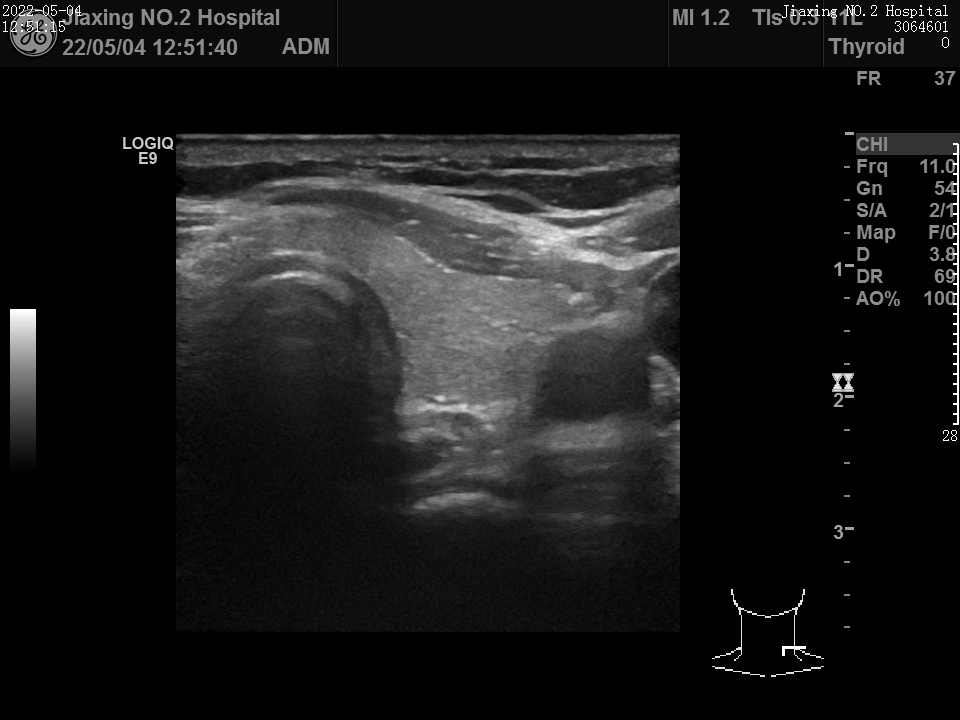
Thyroid ultrasound examination, with neck views.
Image 1: B-mode, transverse.
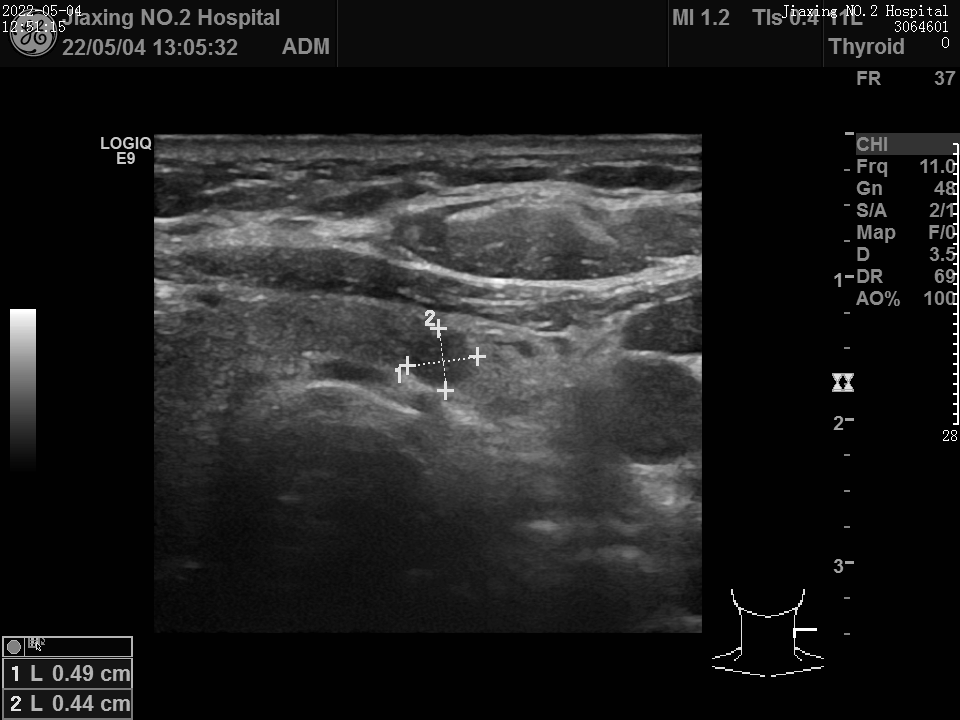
Image 2: B-mode, with calipers.
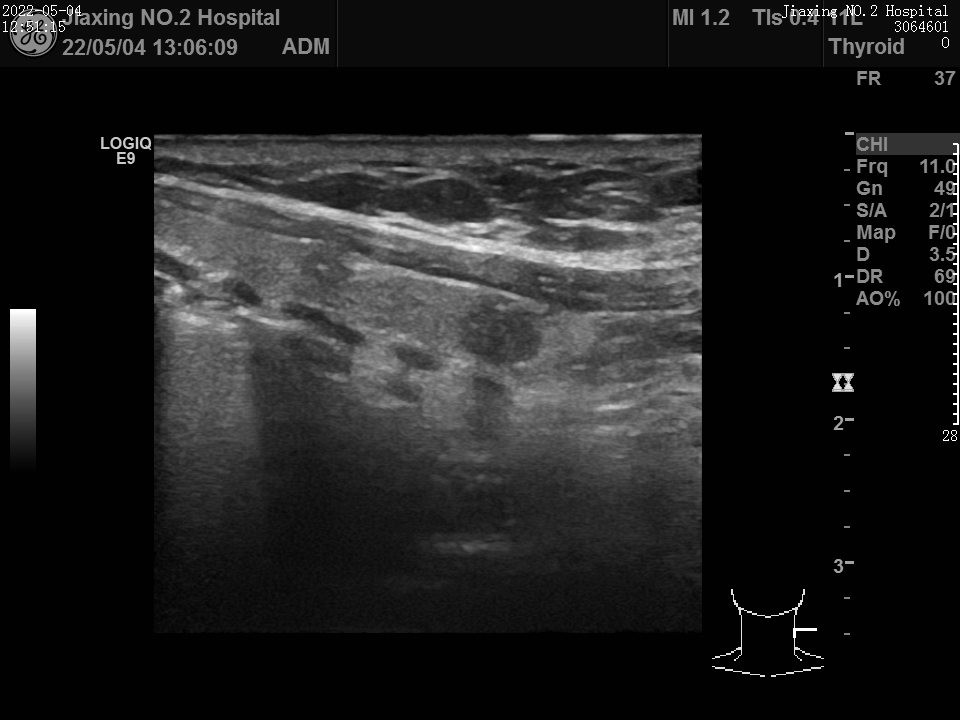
Image 3: B-mode.
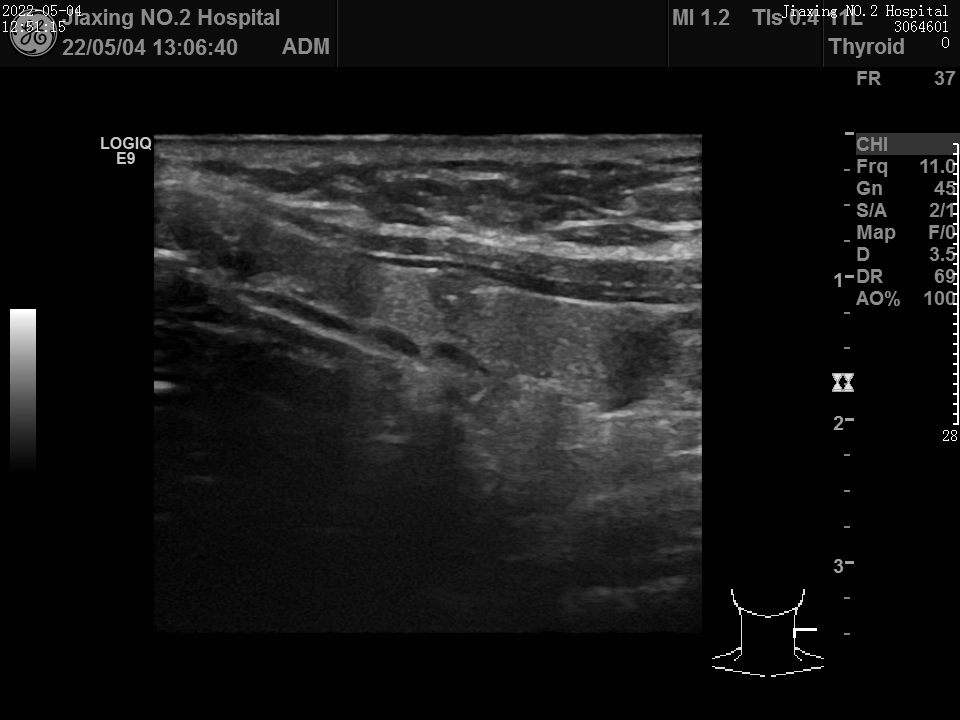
Image 4: B-mode.
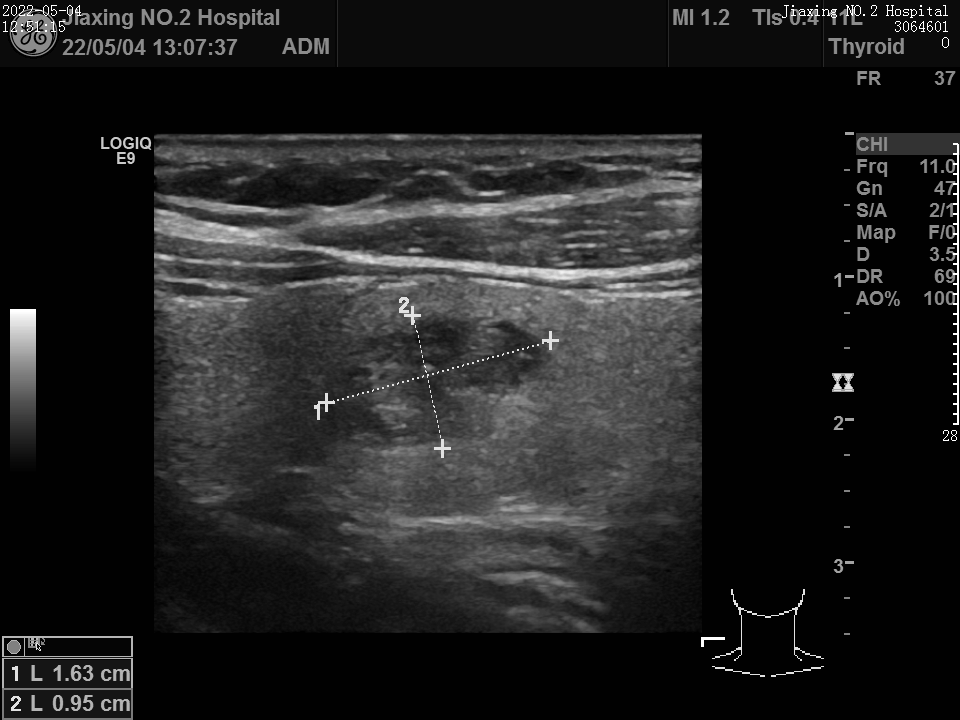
Image 5: B-mode, with calipers.
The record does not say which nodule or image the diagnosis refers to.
Pathology outcome: malignant.